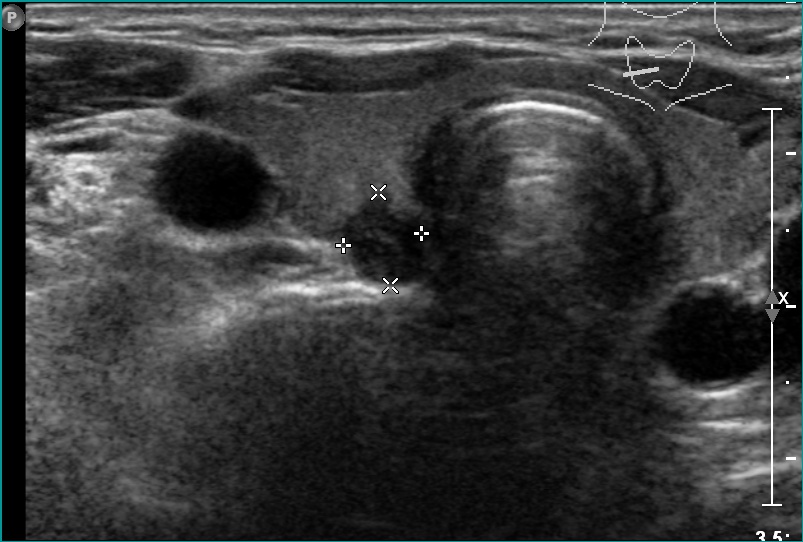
Thyroid and neck sonography.
Image 1: Grey-scale, transverse, with calipers.
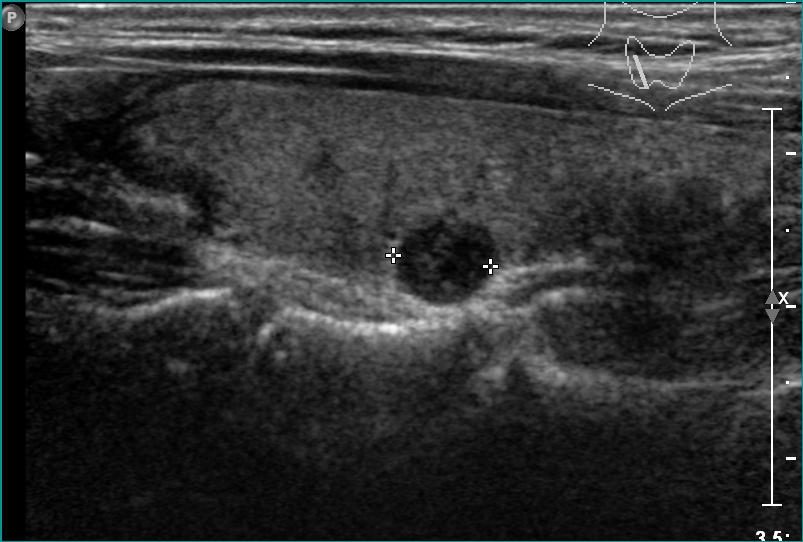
Image 2: Grey-scale, longitudinal, with calipers.
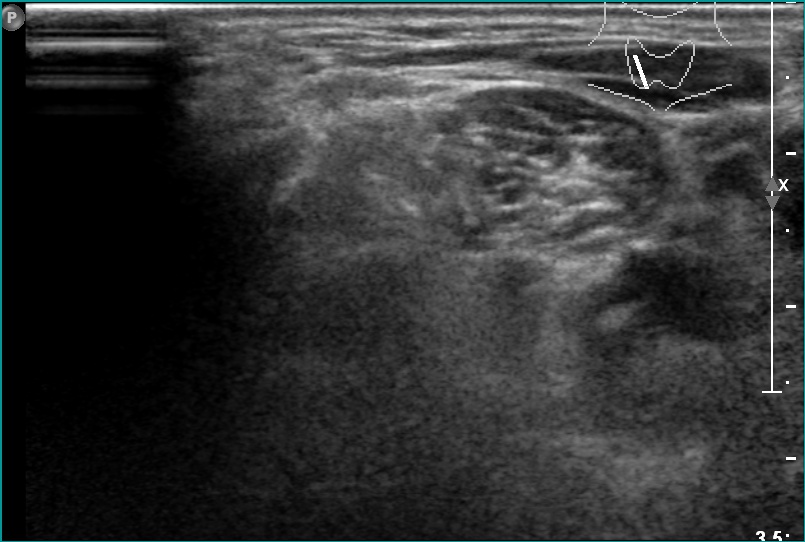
Image 3: Grey-scale.
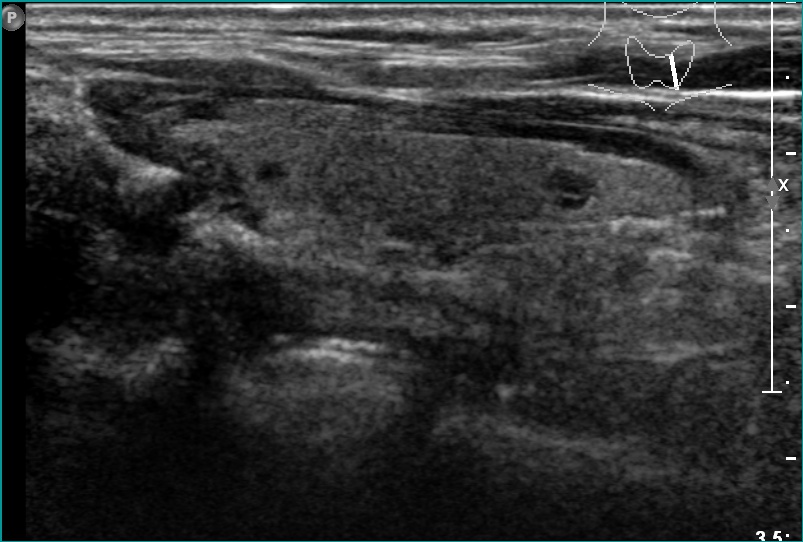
Image 4: Grey-scale, longitudinal.
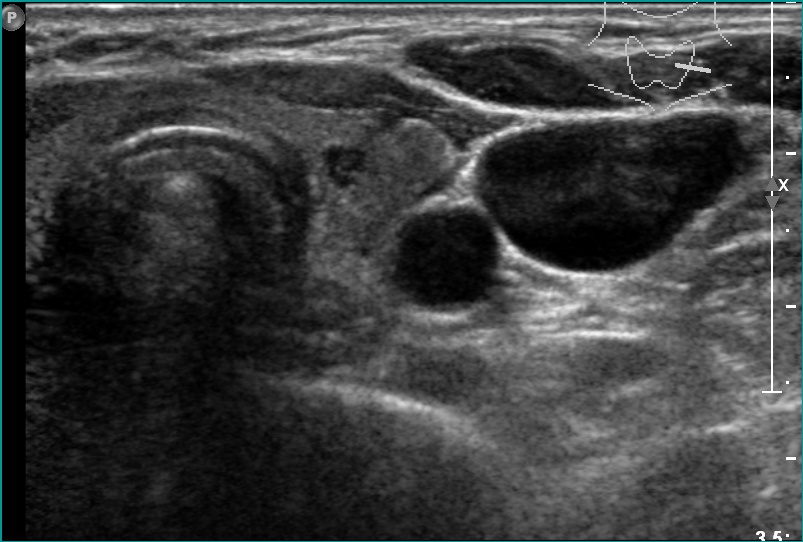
Image 5: Grey-scale, transverse.
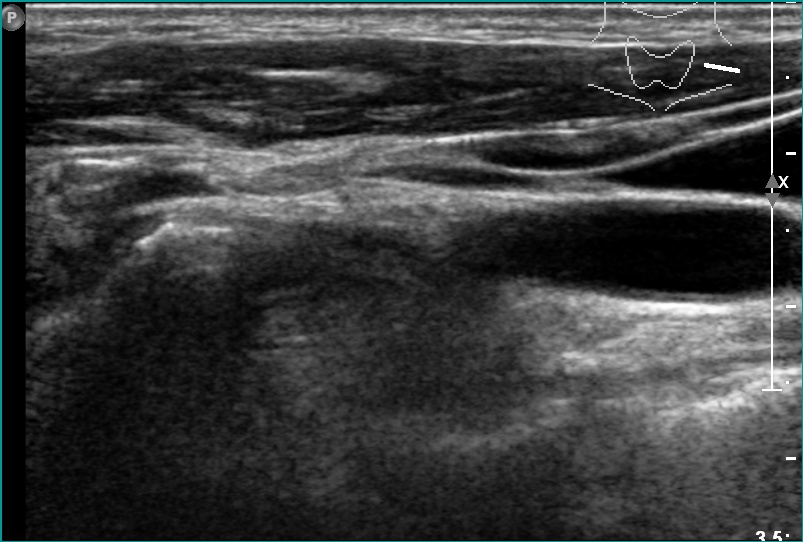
Image 6: Grey-scale.
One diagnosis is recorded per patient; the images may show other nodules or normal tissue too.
Final histological diagnosis after thyroidectomy: malignant.